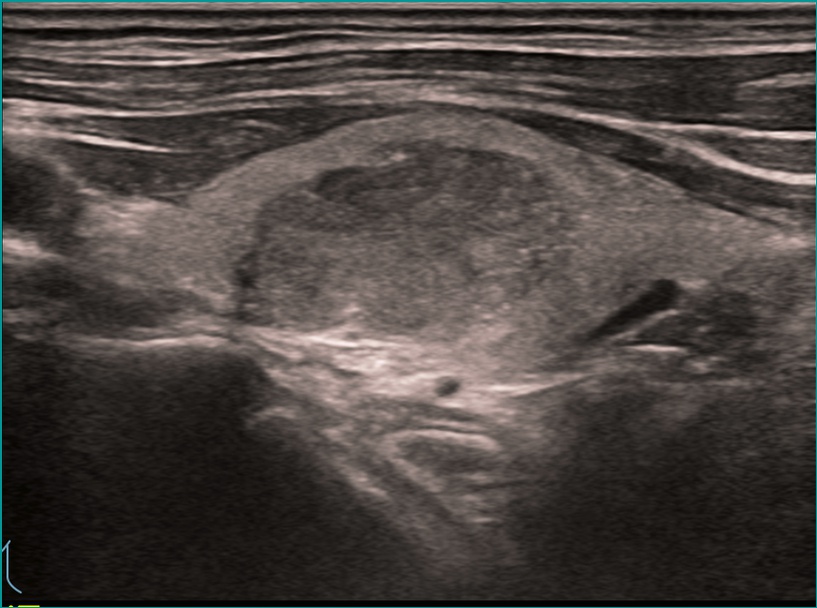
Neck ultrasound for thyroid disease.
Image 1: Grey-scale.
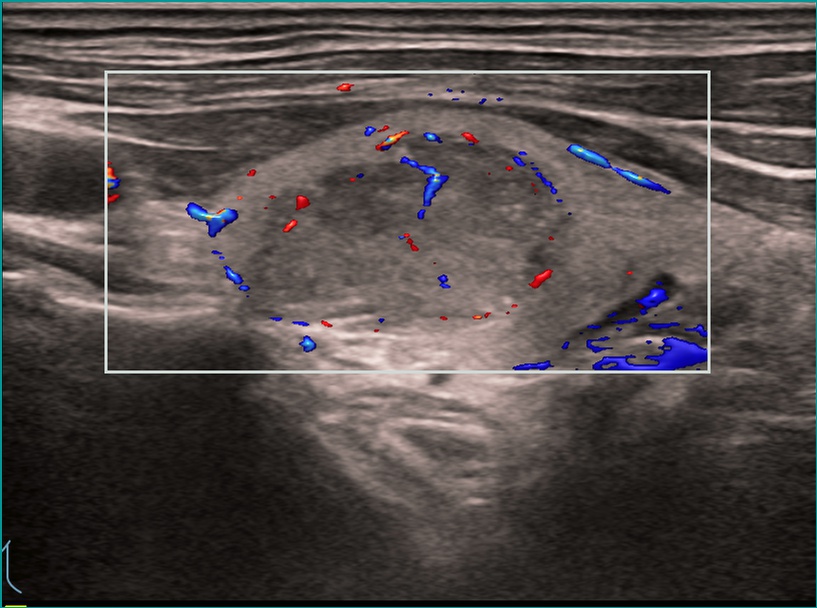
Image 2: Colour Doppler.
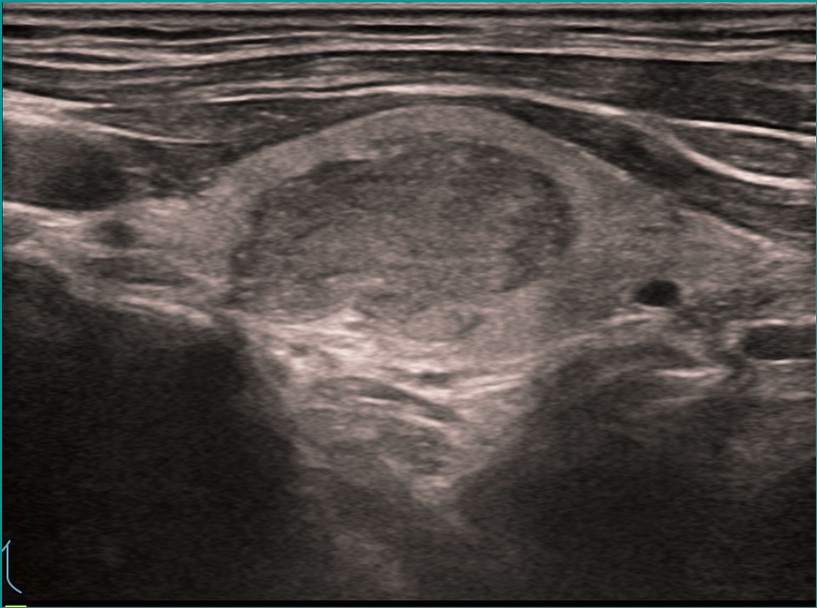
Image 3: Grey-scale.
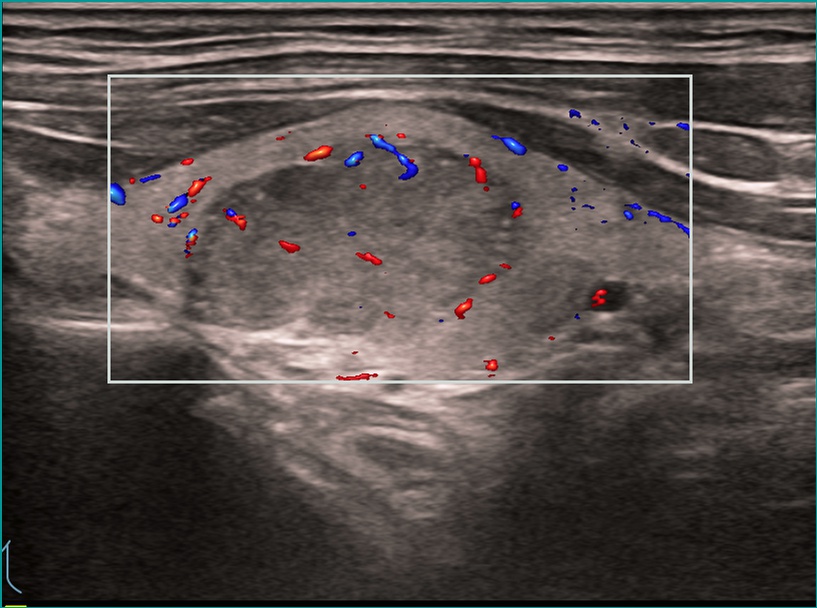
Image 4: Colour Doppler.
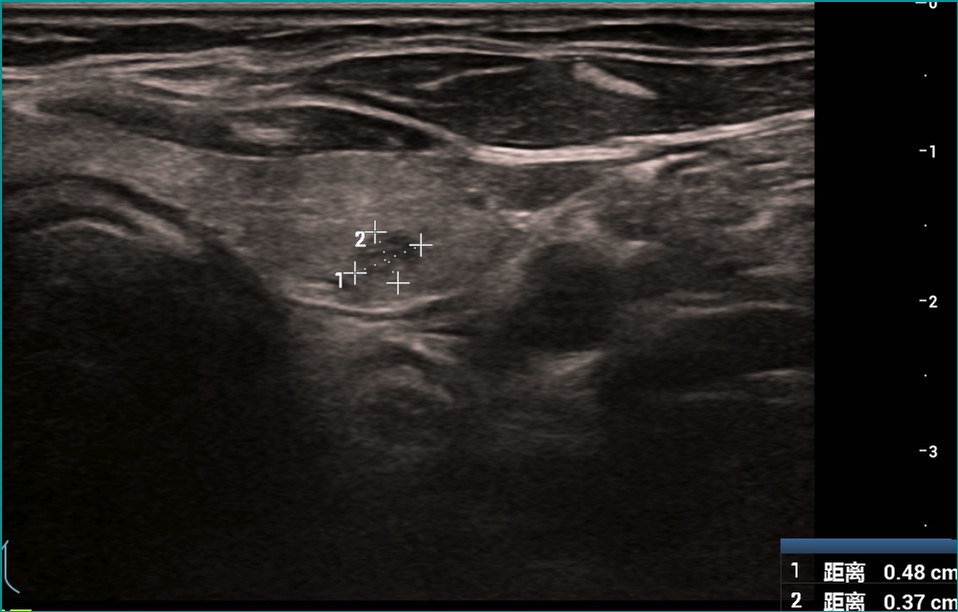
Image 5: Grey-scale, transverse, calipers placed.
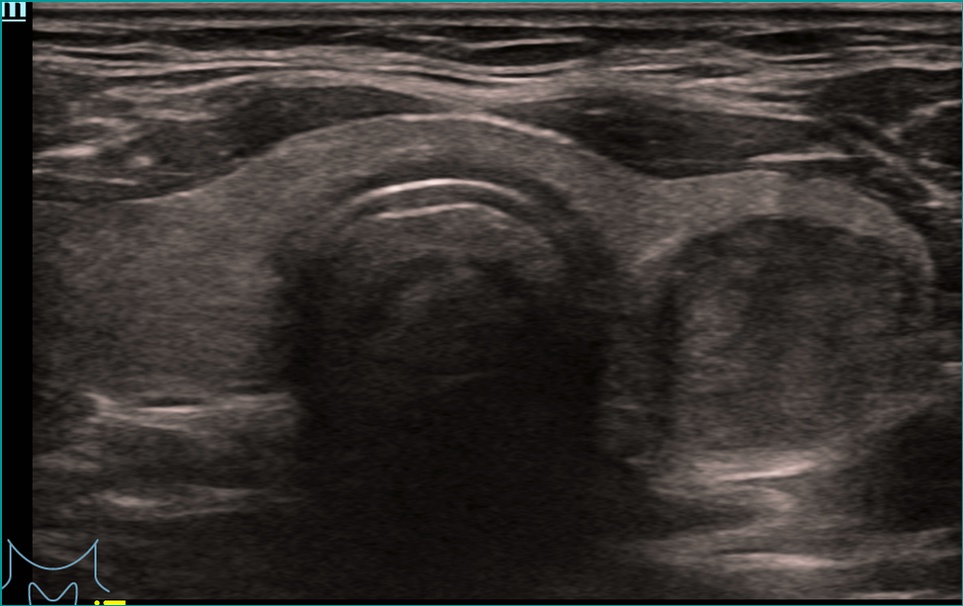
Image 6: Grey-scale, transverse.
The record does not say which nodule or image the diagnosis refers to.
The patient had thyroid surgery, and histology showed a malignant tumour.